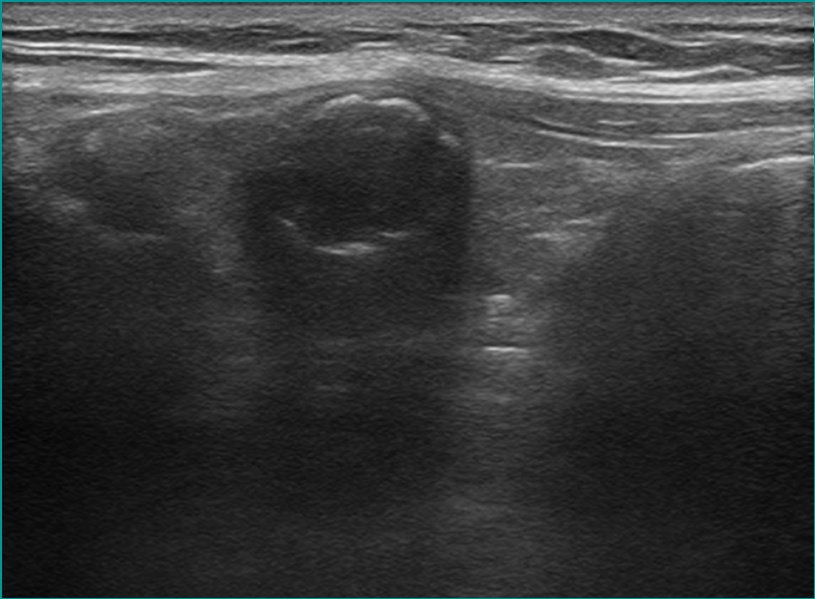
Ultrasound of the thyroid and neck.
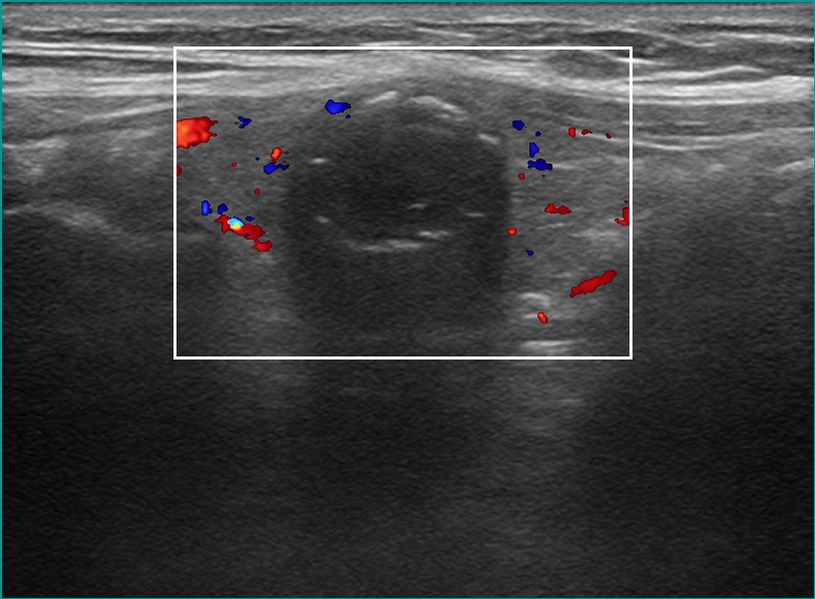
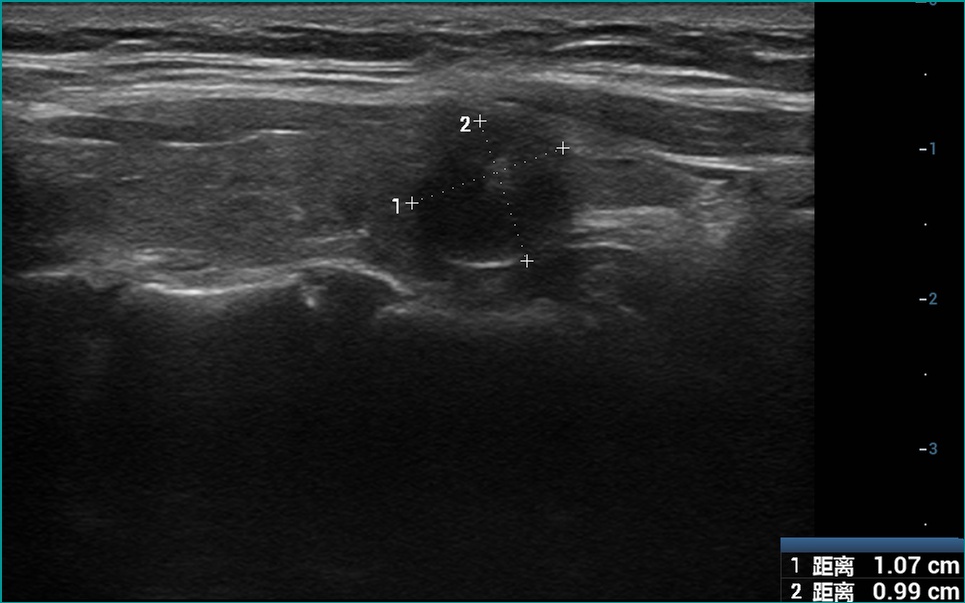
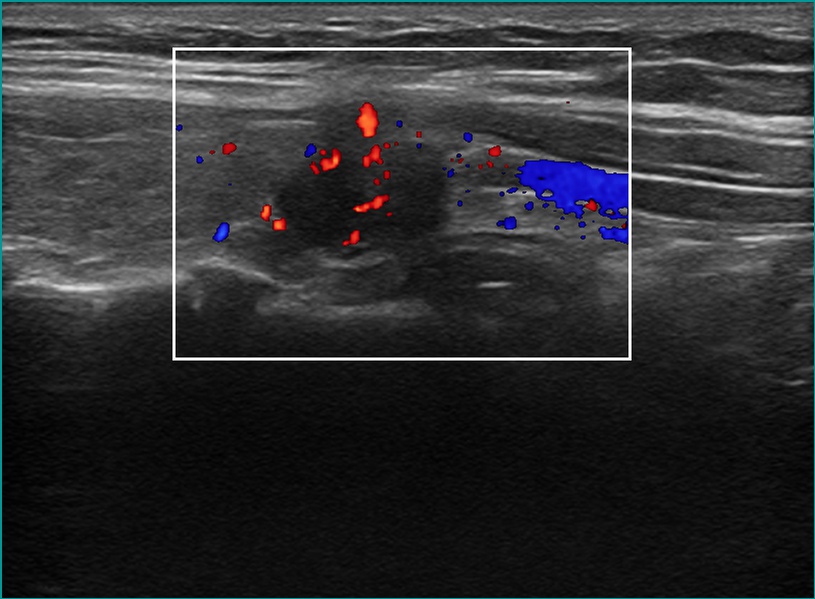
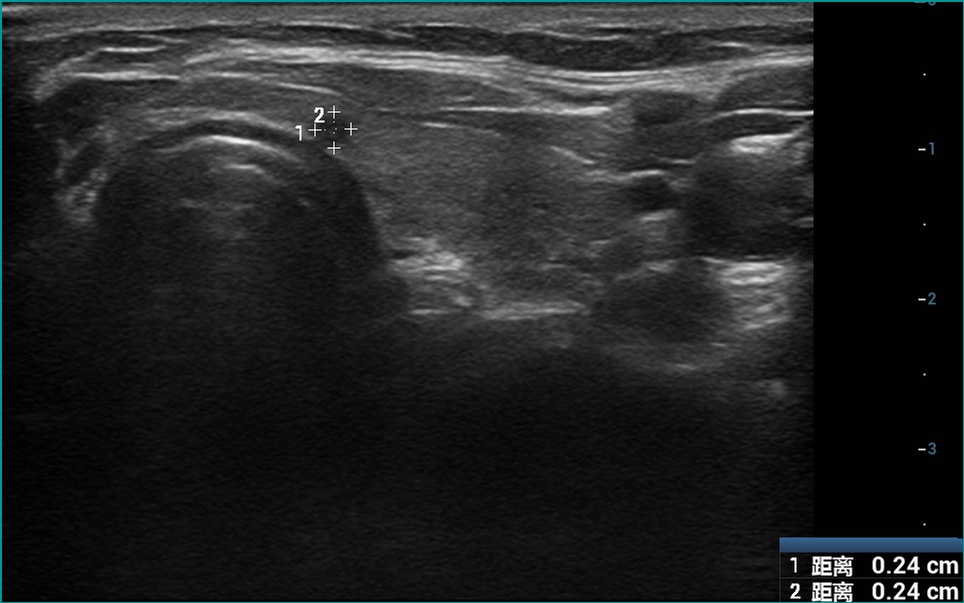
Grey-scale: images 1, 3 and 5. Colour Doppler: images 2 and 4. Transverse: image 5. Longitudinal: images 3 and 4. Calipers are placed on images 3 and 5.
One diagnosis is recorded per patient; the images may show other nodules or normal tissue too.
Pathology after thyroid surgery: malignant.